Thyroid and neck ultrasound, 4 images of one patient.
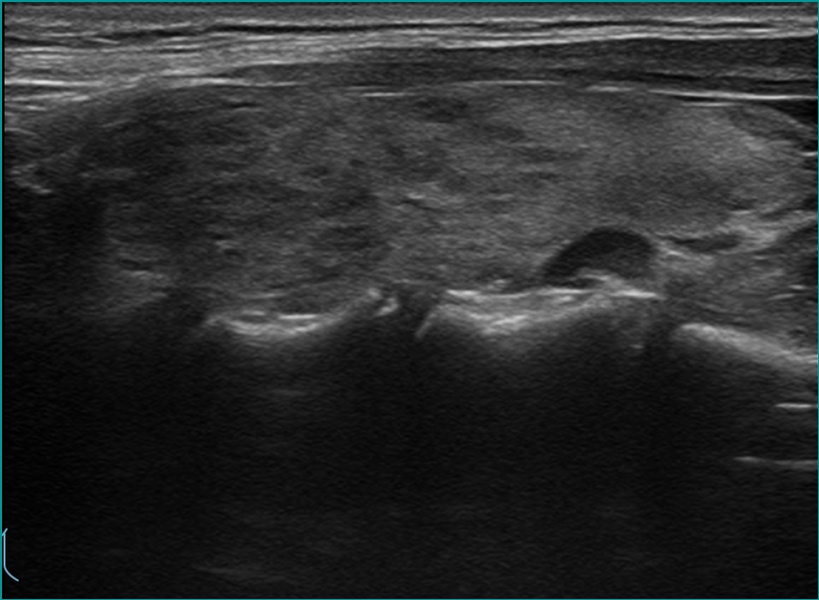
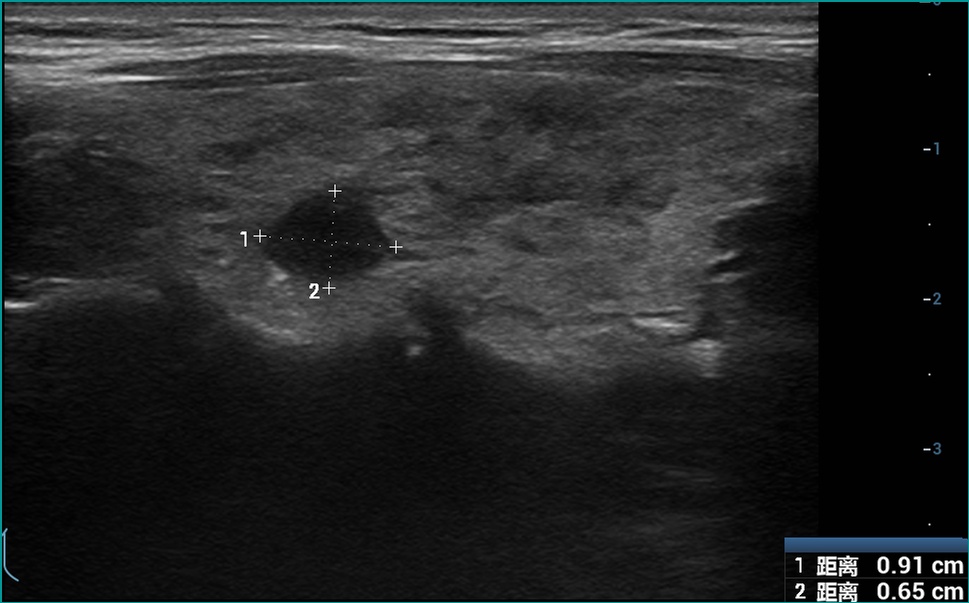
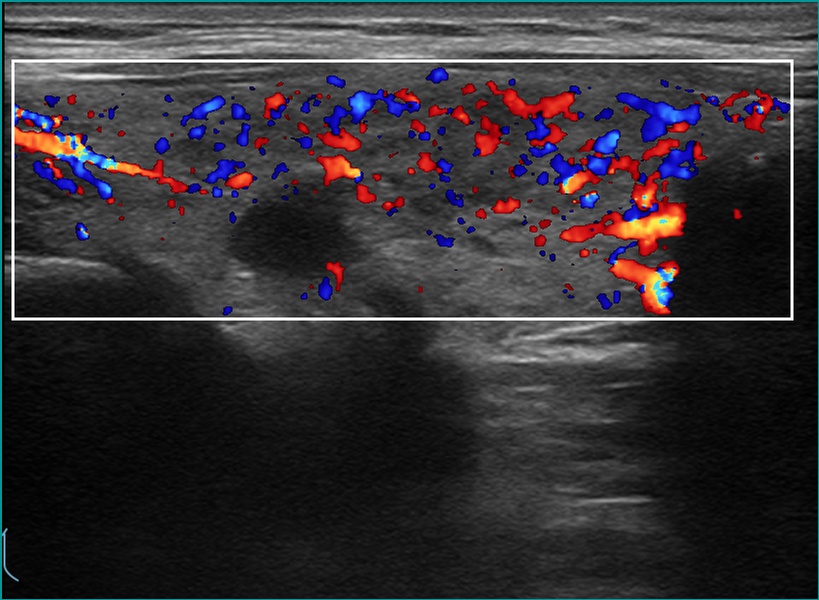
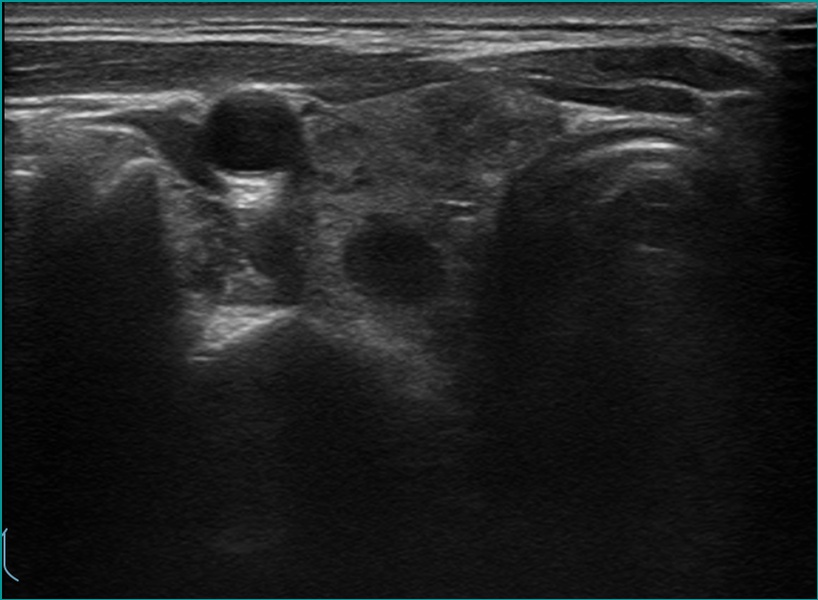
Grey-scale: images 1, 2 and 4. Colour flow Doppler: image 3. Transverse: image 4. Longitudinal: image 1. Calipers on image 2.
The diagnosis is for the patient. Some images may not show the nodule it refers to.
The patient had thyroid surgery, and histology showed a malignant tumour.